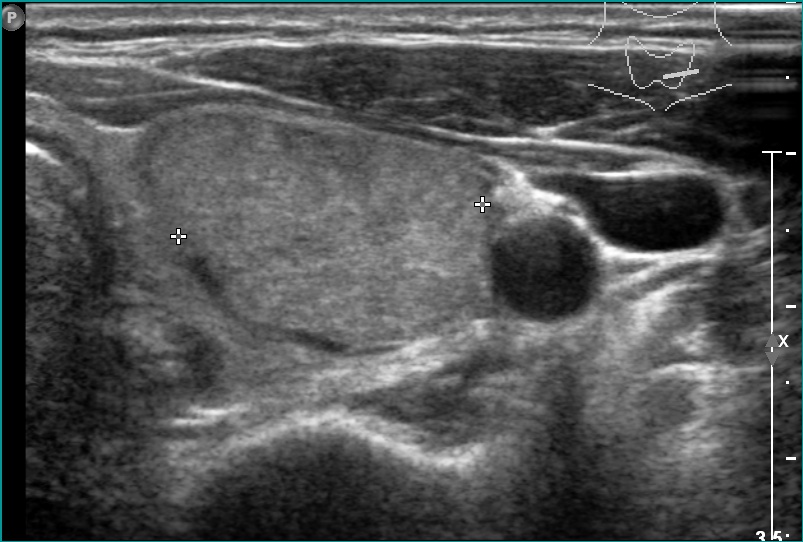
Ultrasound of the thyroid gland.
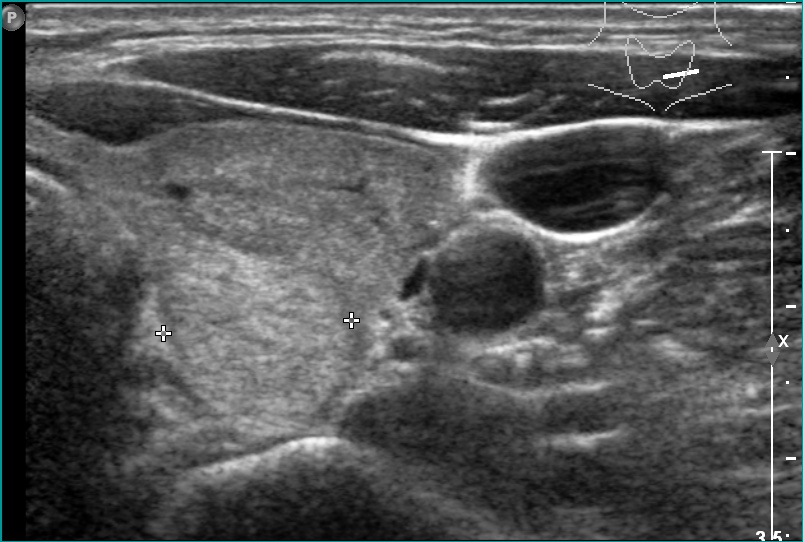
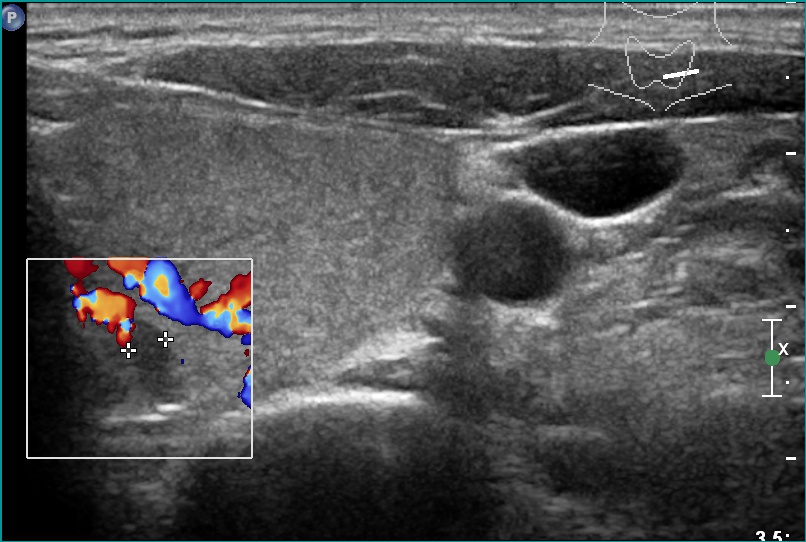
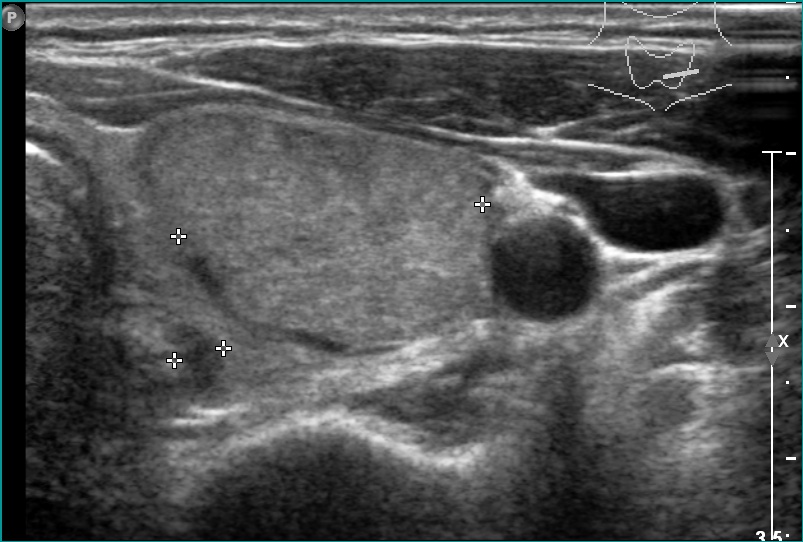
Grey-scale: images 1, 2 and 4. Colour Doppler: image 3. Transverse: all images. Calipers are placed on all images.
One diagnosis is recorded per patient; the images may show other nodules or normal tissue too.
The thyroid tissue removed at surgery was benign on histology.